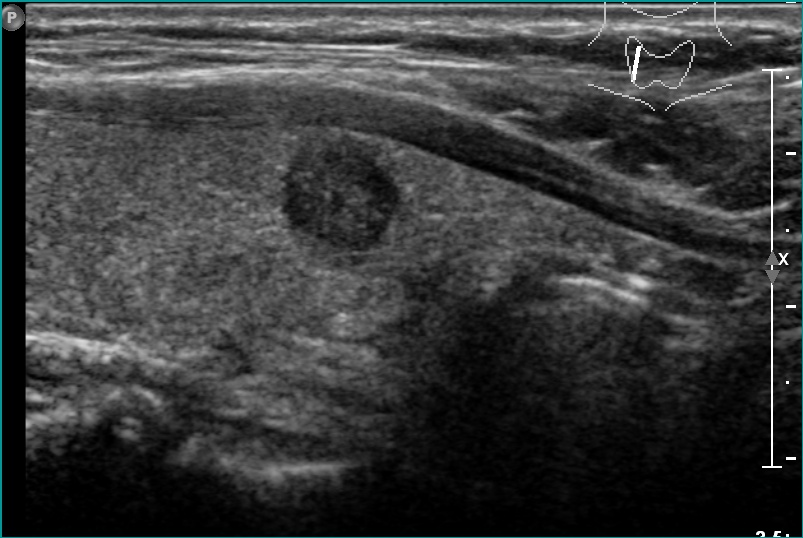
Thyroid sonography.
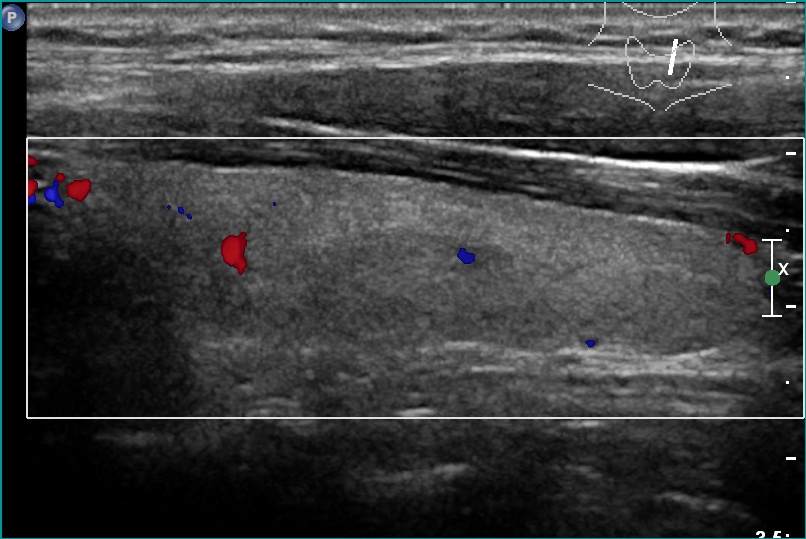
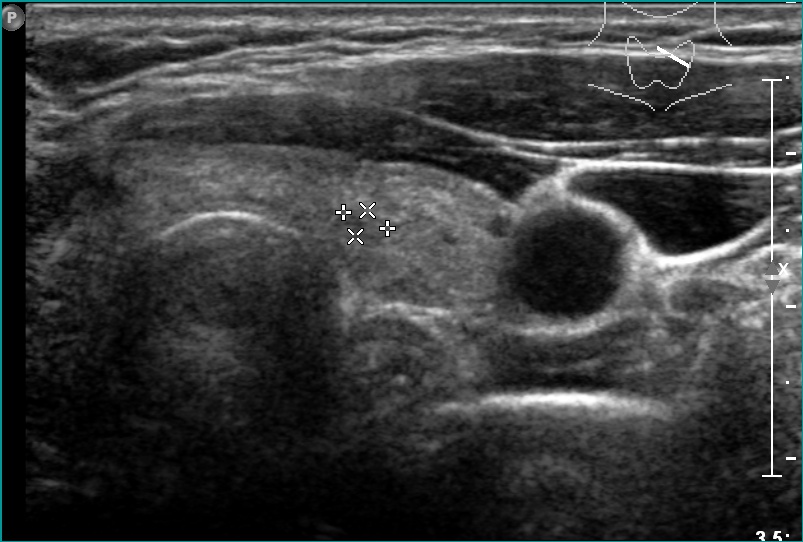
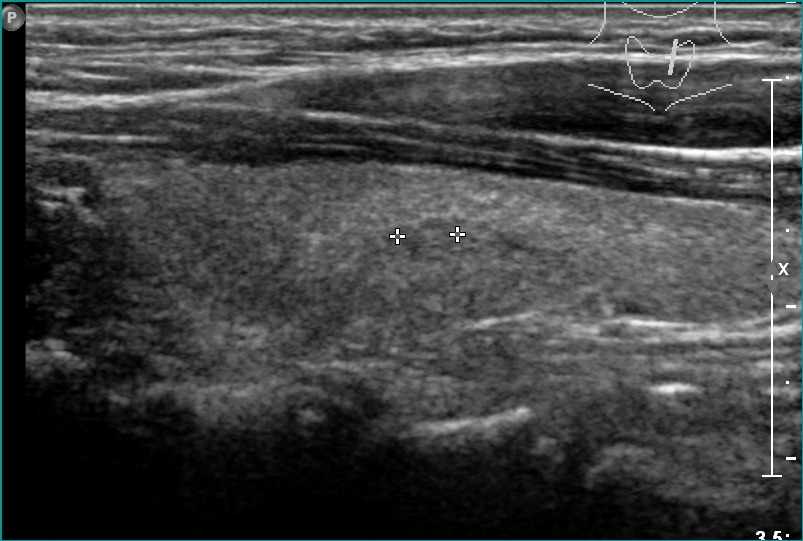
B-mode: images 1, 3 and 4. Colour Doppler: image 2. Transverse: image 3. Longitudinal: images 1, 2 and 4. Calipers are placed on images 3 and 4.
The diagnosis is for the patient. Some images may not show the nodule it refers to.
Final histological diagnosis after thyroidectomy: malignant.